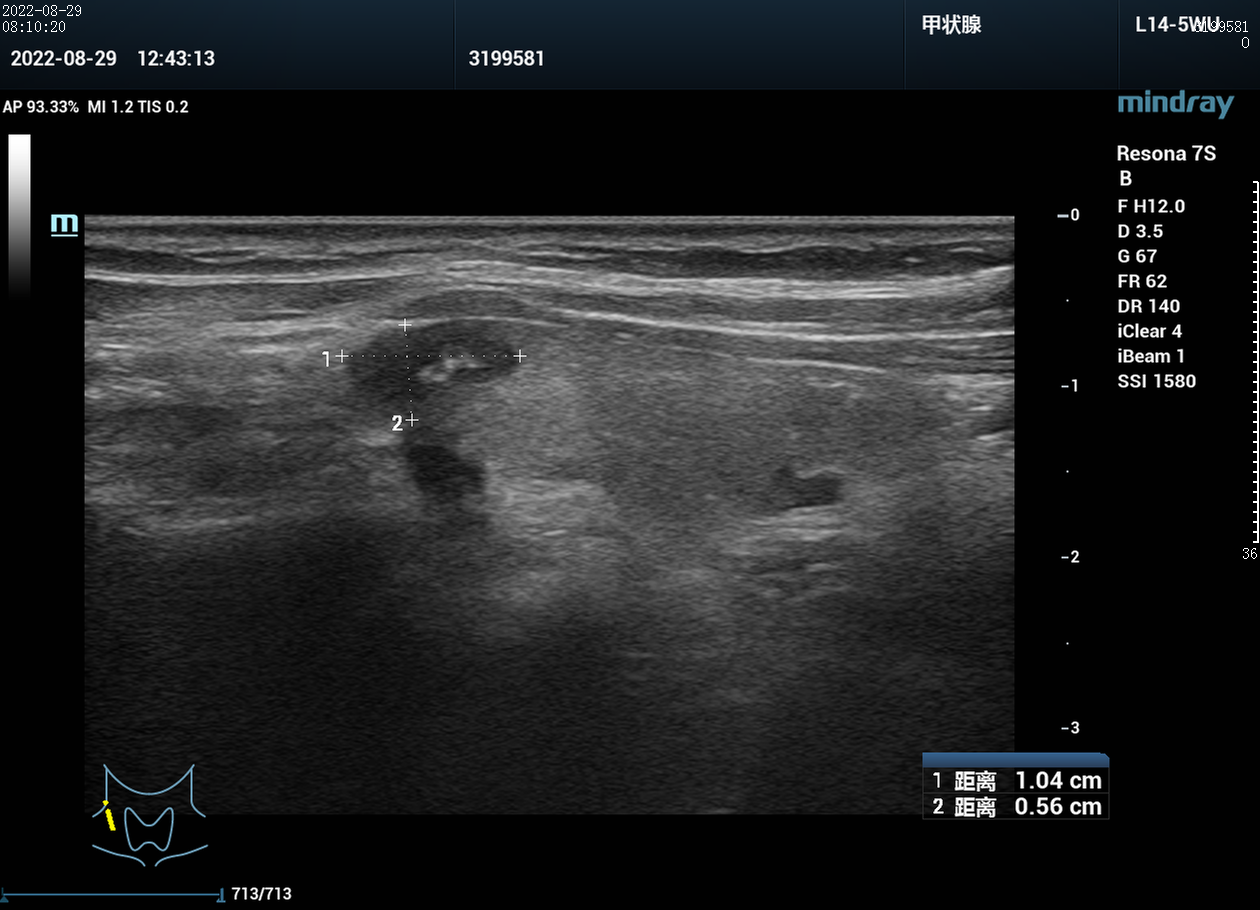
Thyroid and neck sonography.
Image 1: B-mode, calipers placed.
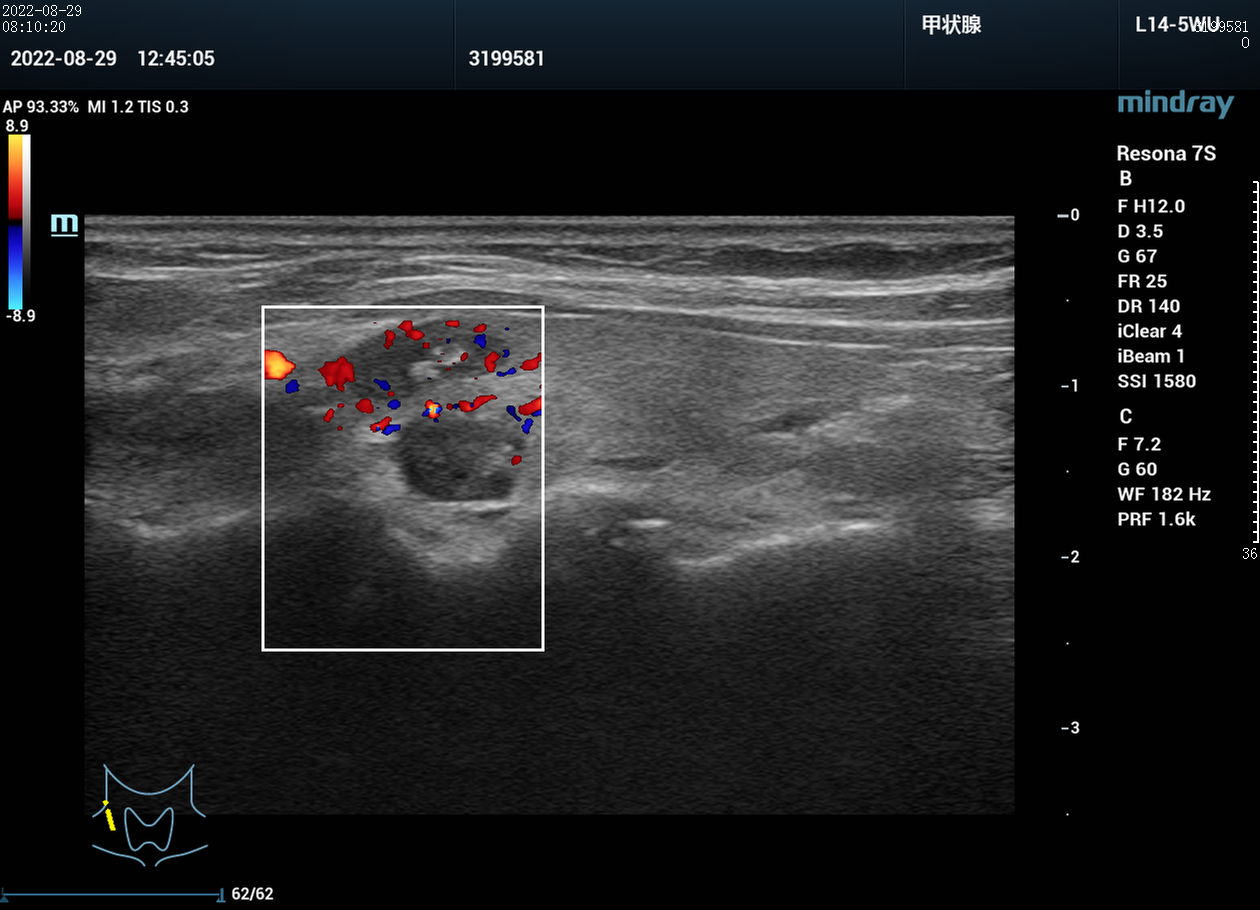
Image 2: Colour flow Doppler.
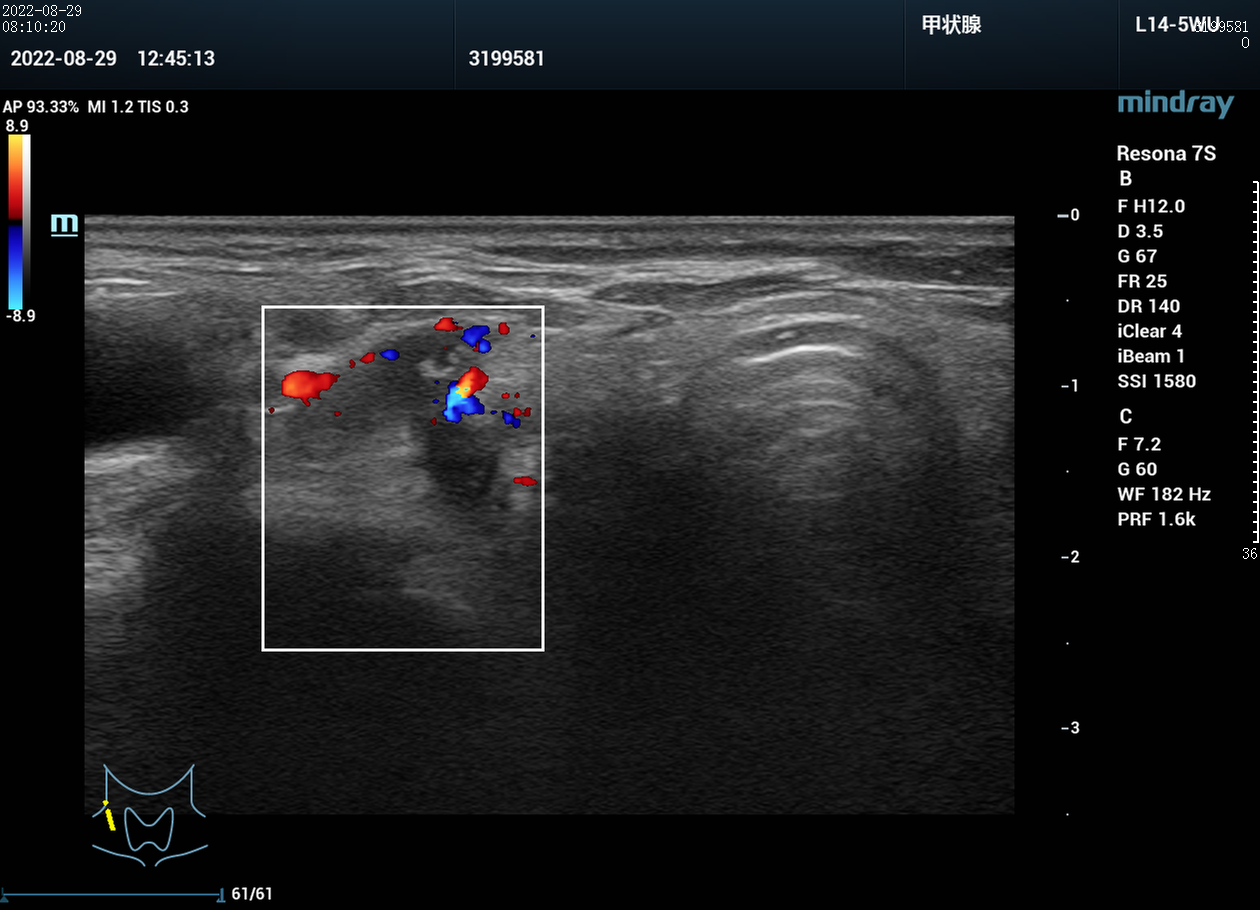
Image 3: Colour flow Doppler.
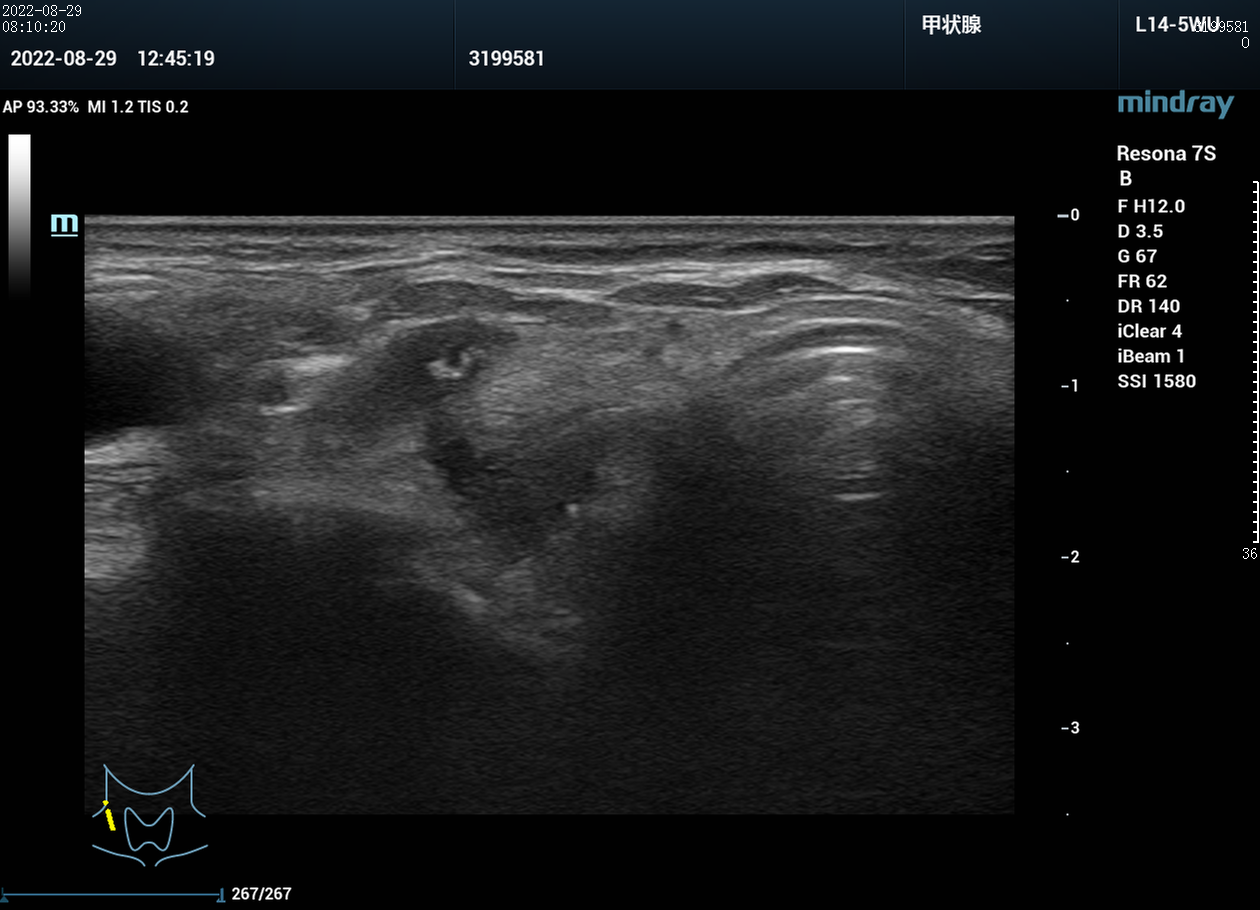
Image 4: B-mode.
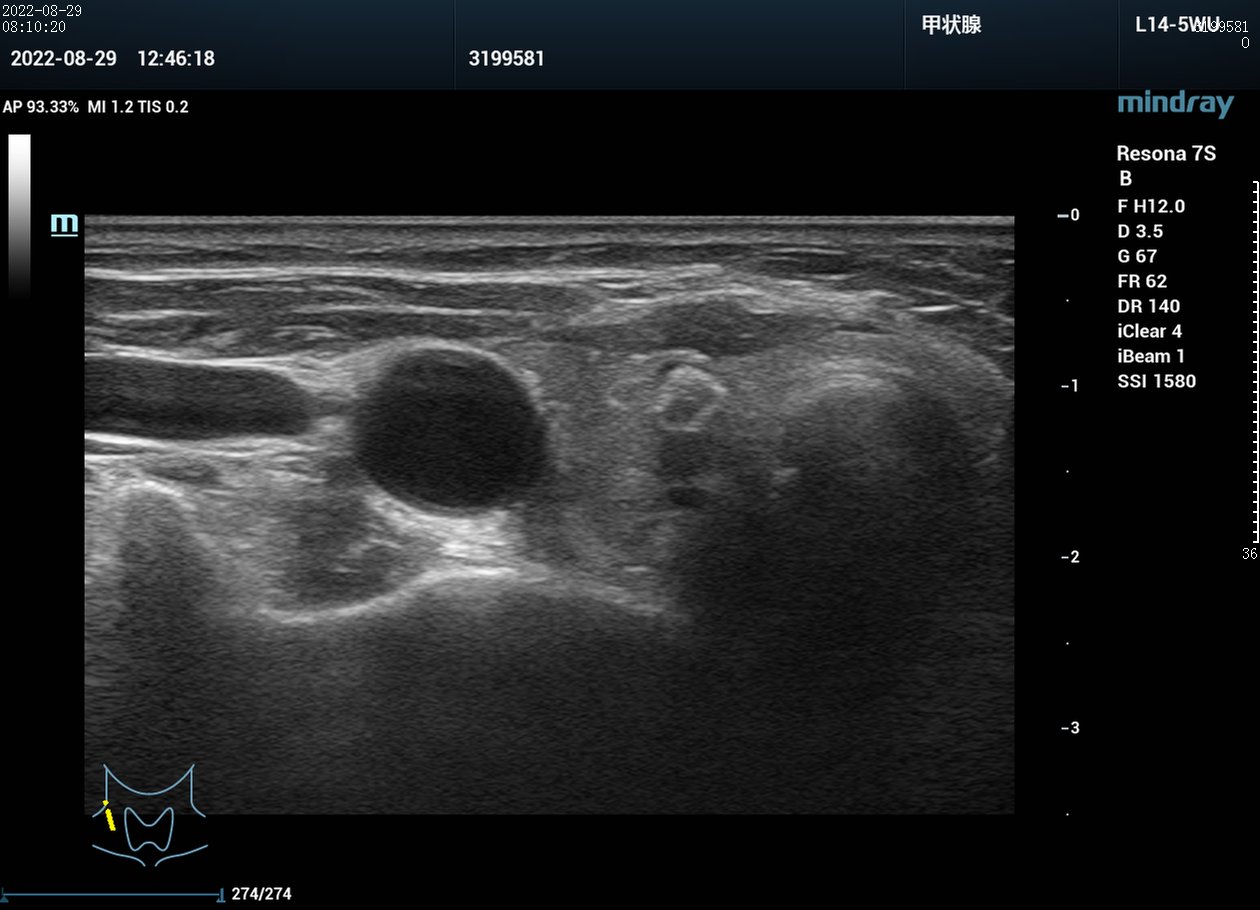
Image 5: B-mode.
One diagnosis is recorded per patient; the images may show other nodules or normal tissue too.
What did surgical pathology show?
Malignant.